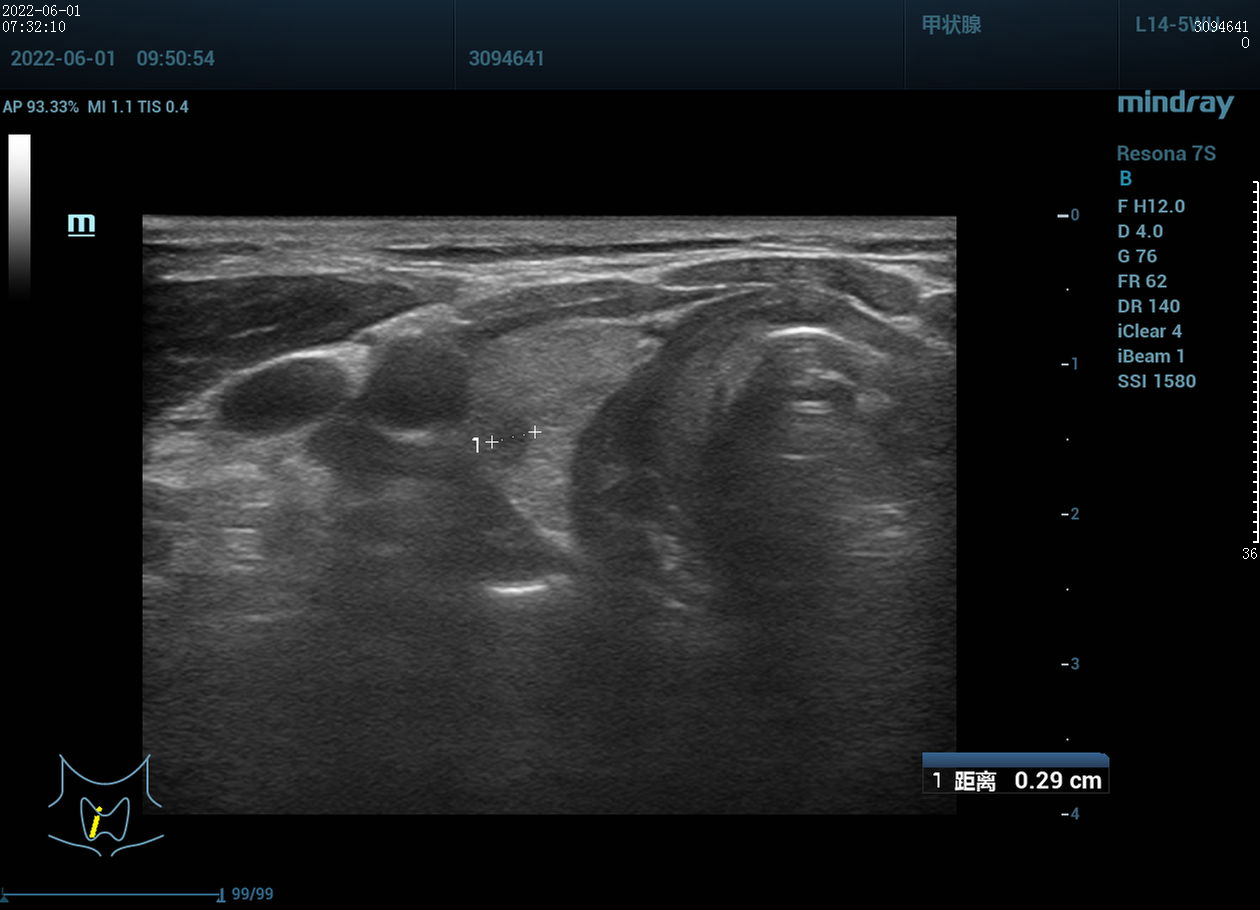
Thyroid and neck sonography.
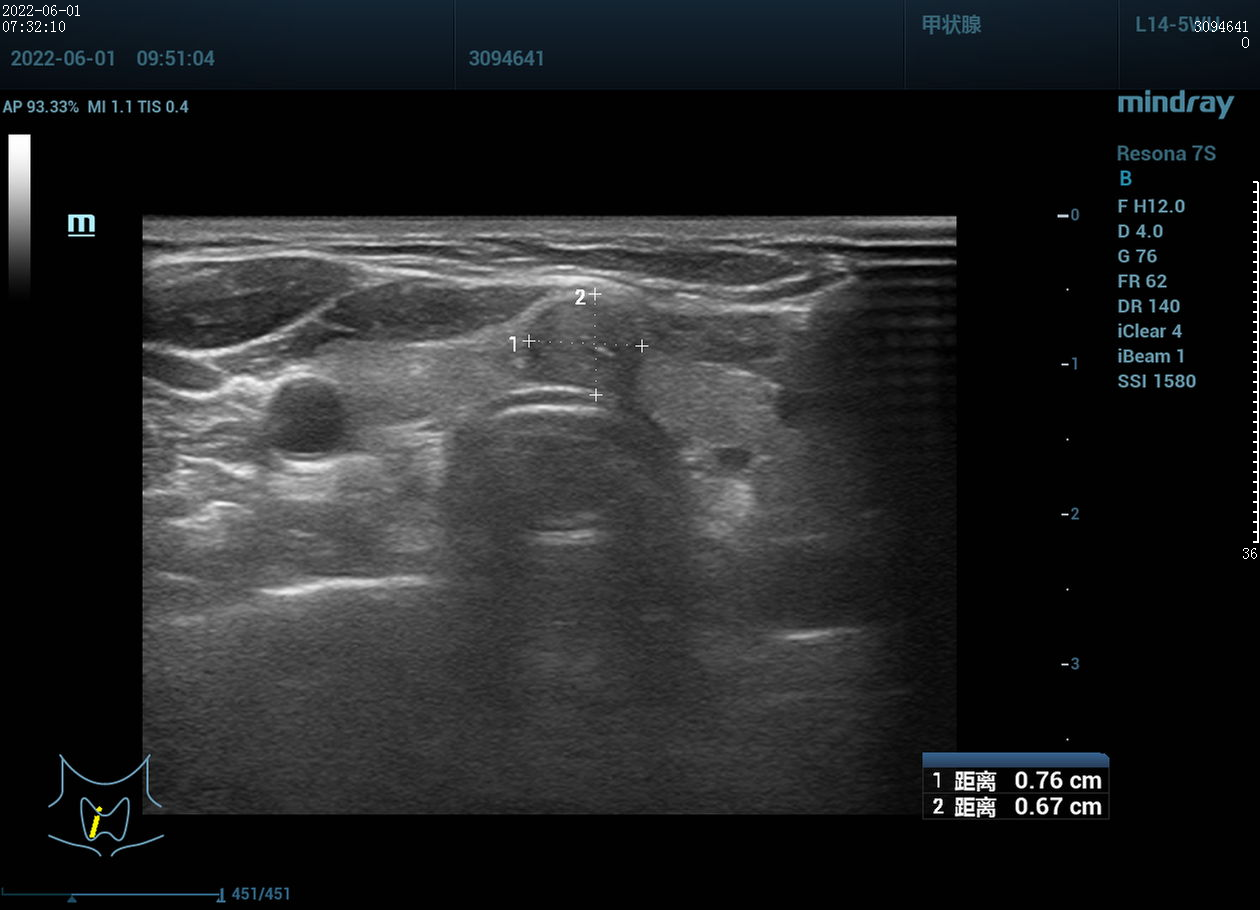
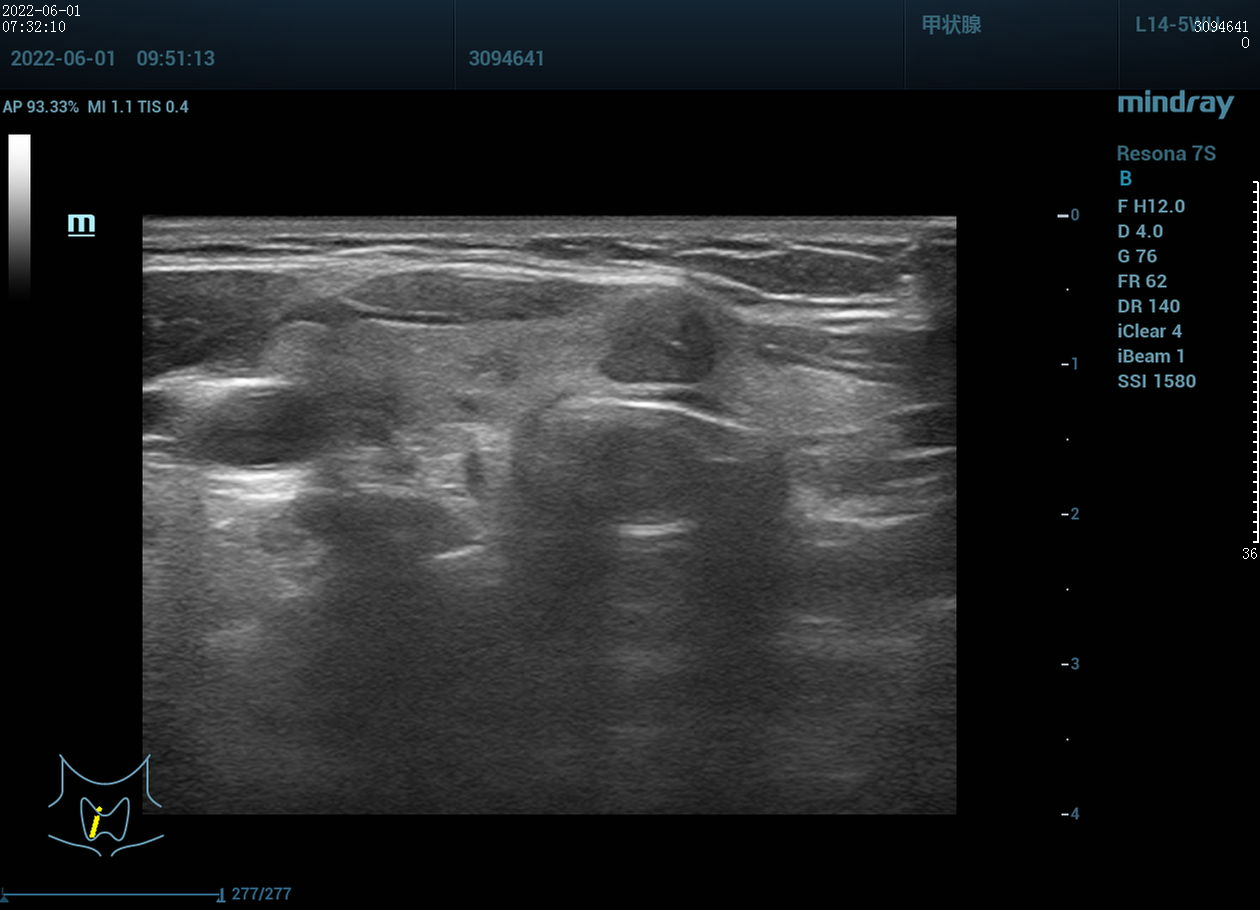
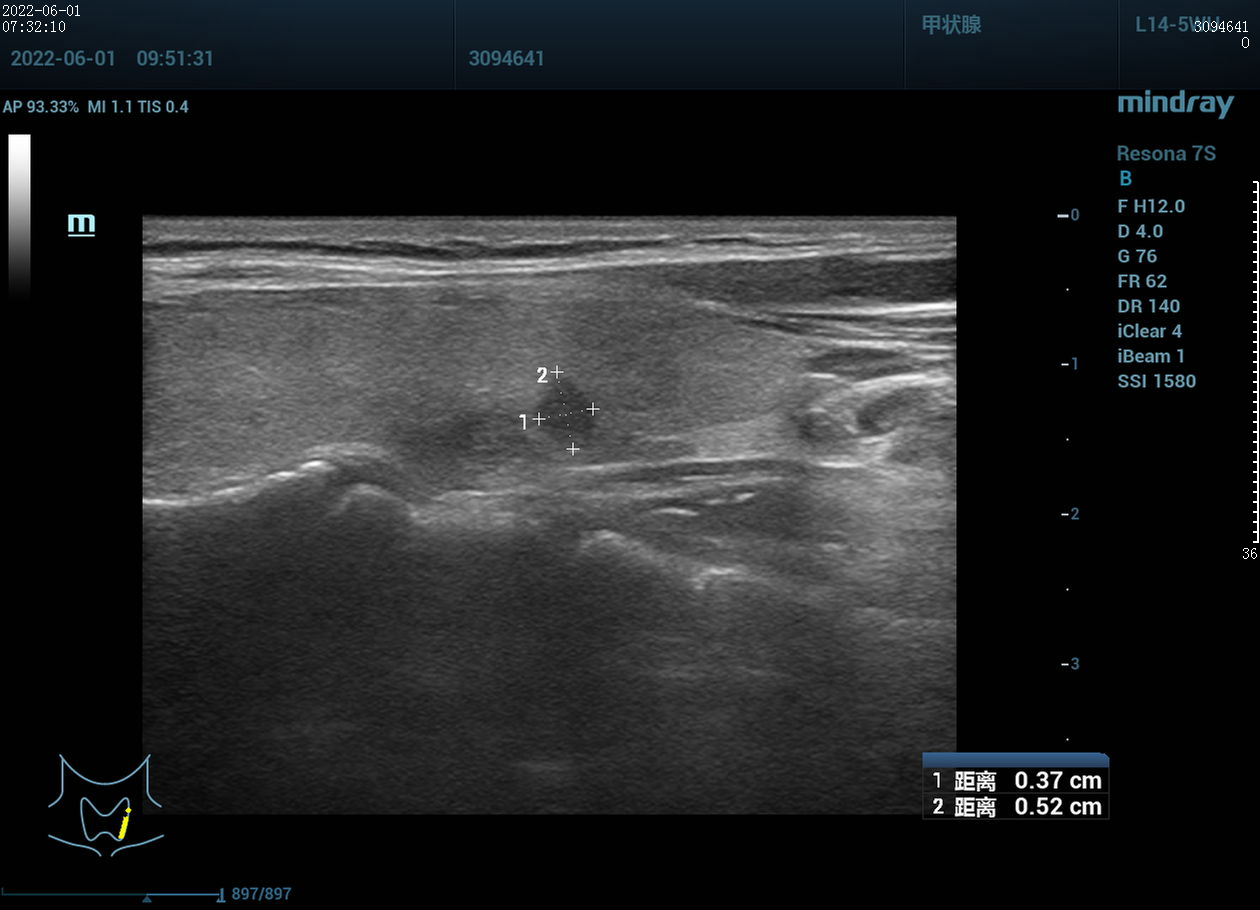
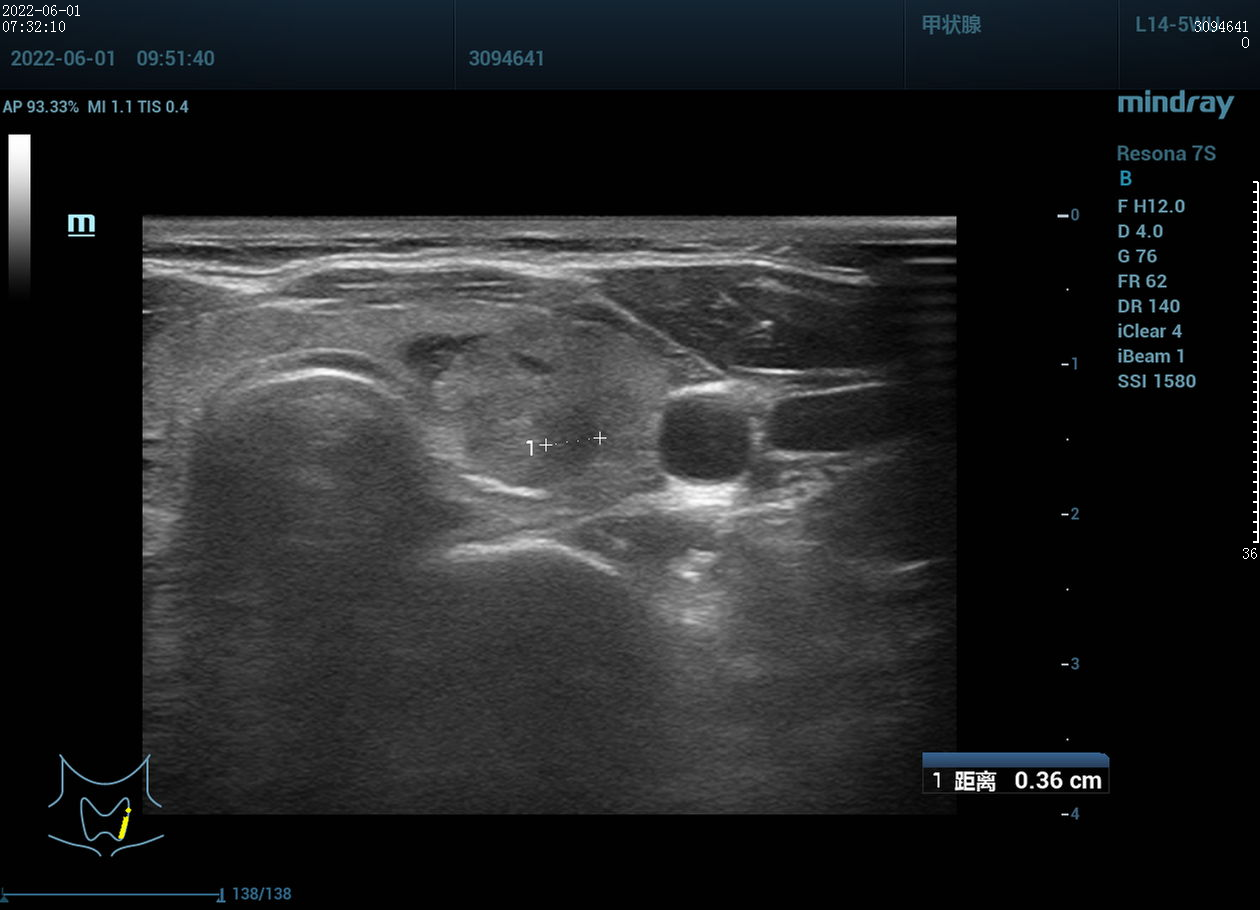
Grey-scale: all images. Transverse: images 2 and 5. Longitudinal: image 4. Calipers on images 1, 2, 4 and 5.
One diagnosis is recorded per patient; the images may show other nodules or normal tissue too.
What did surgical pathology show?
Malignant.